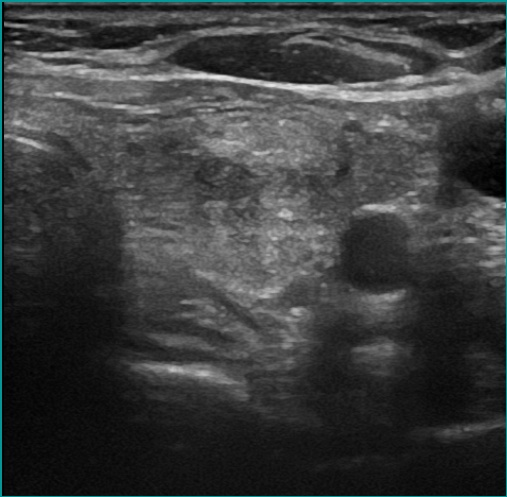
Neck ultrasound for thyroid disease.
Image 1: B-mode, transverse.
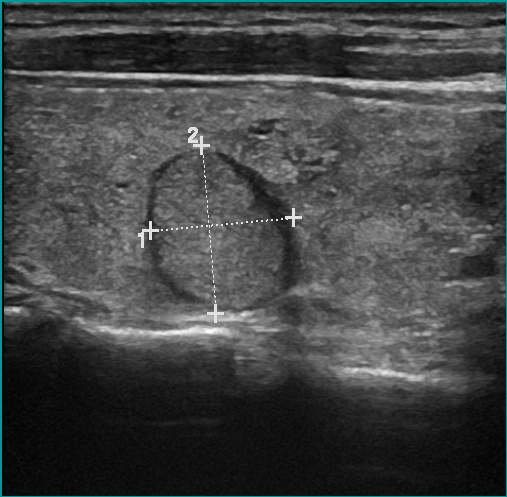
Image 2: B-mode, calipers placed.
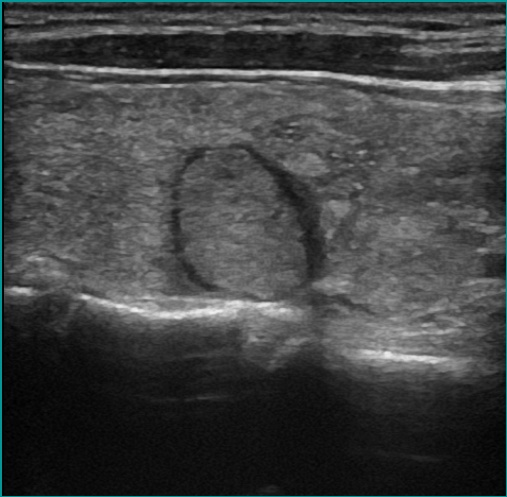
Image 3: B-mode.
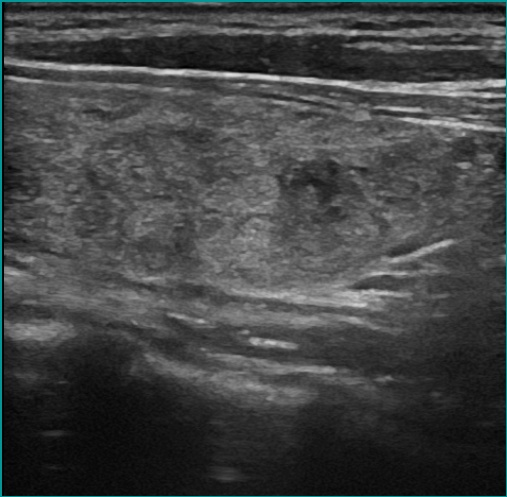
Image 4: B-mode, longitudinal.
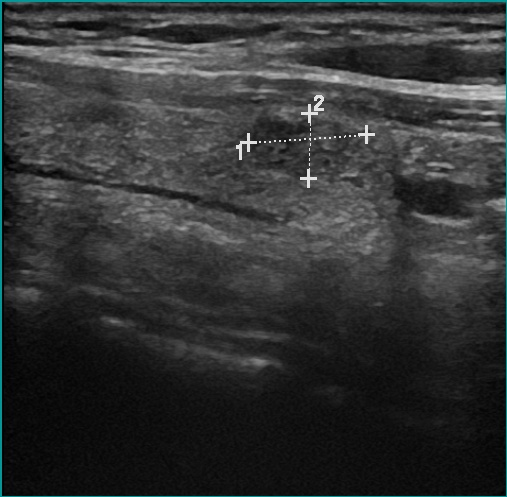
Image 5: B-mode, longitudinal, calipers placed.
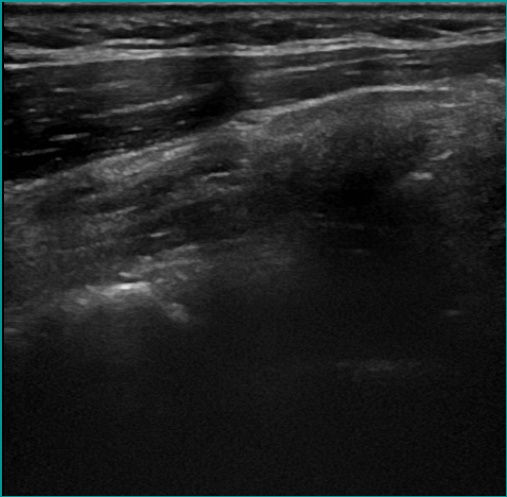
Image 6: B-mode.
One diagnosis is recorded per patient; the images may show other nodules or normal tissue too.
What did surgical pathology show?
Malignant.